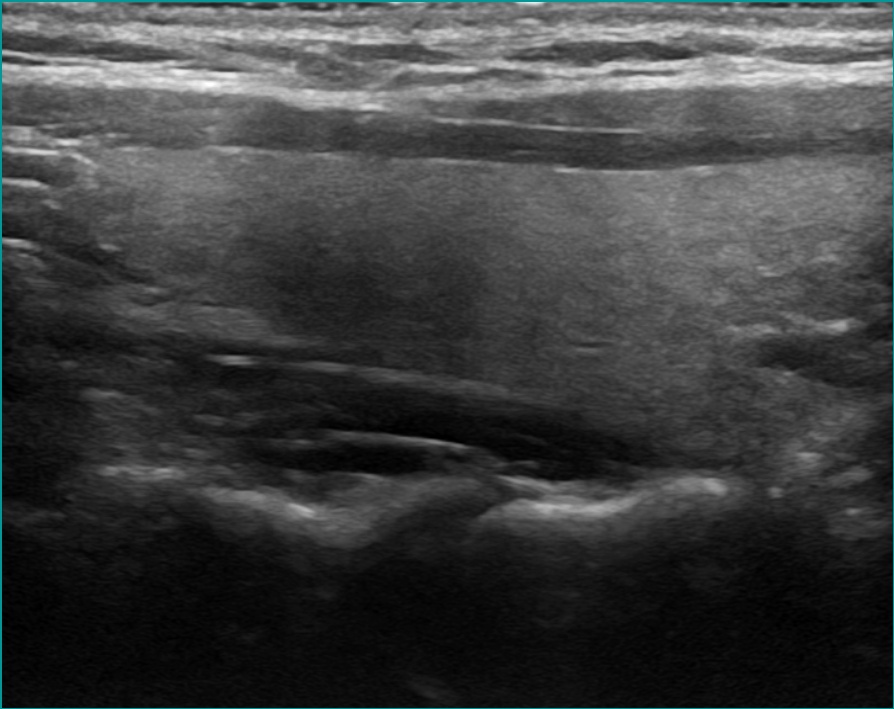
Ultrasound of the thyroid and neck.
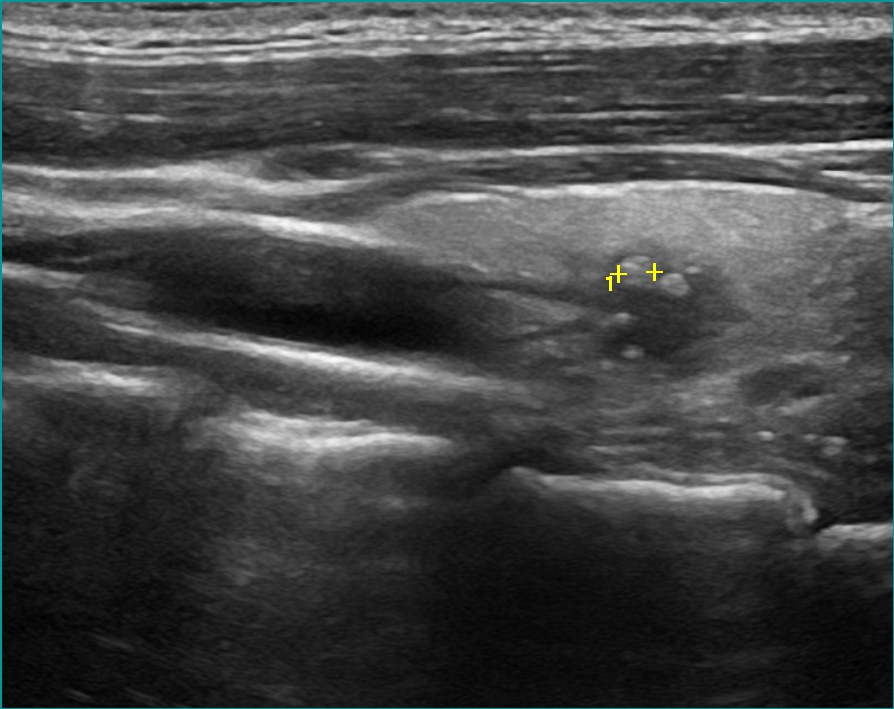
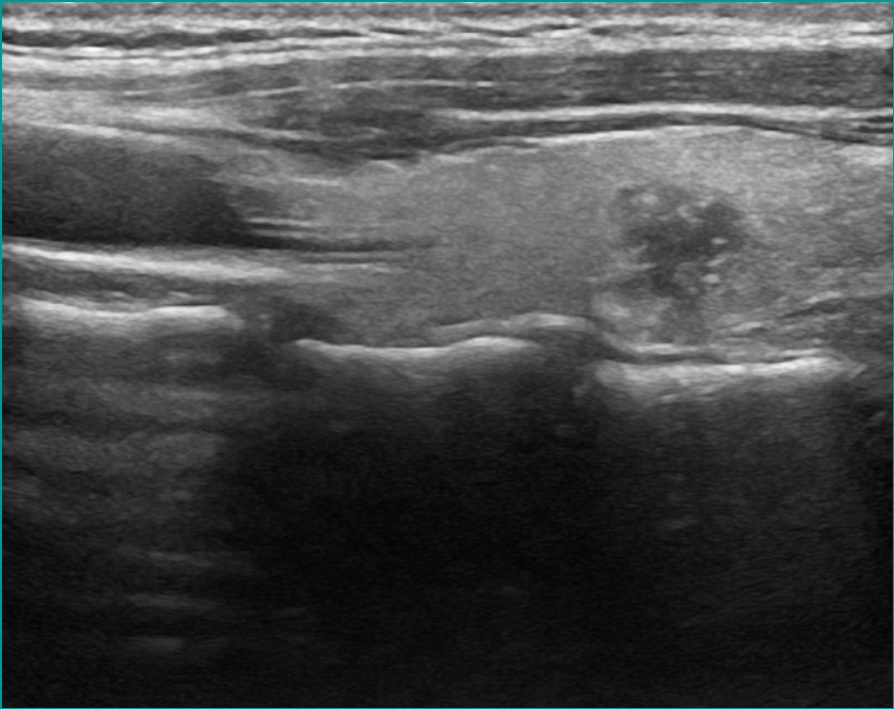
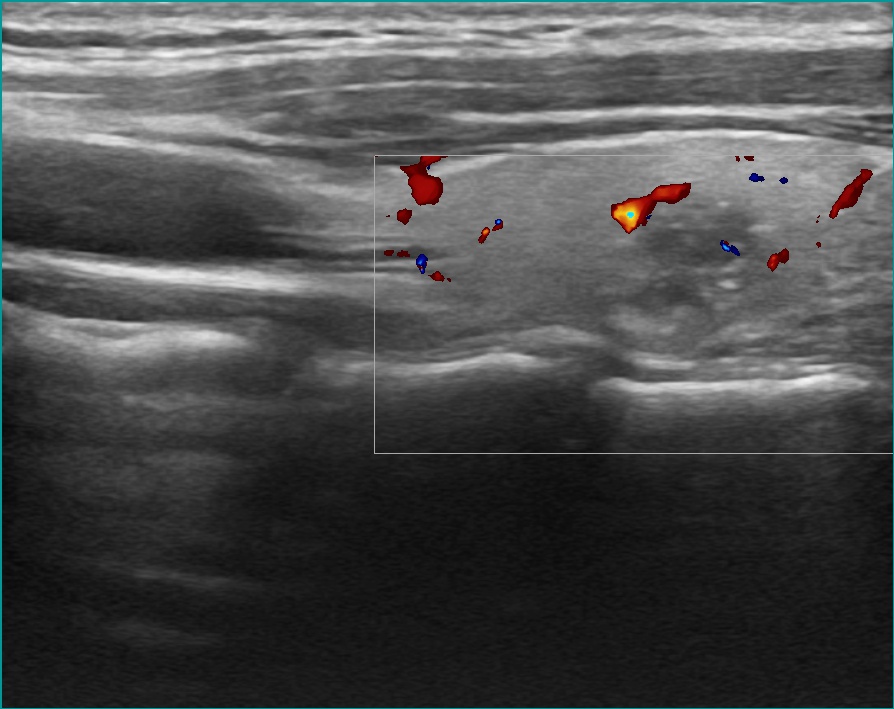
B-mode: images 1, 2 and 3. Doppler mode: image 4. Longitudinal: all images. Calipers on image 2.
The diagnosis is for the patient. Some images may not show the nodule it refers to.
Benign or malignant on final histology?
Malignant.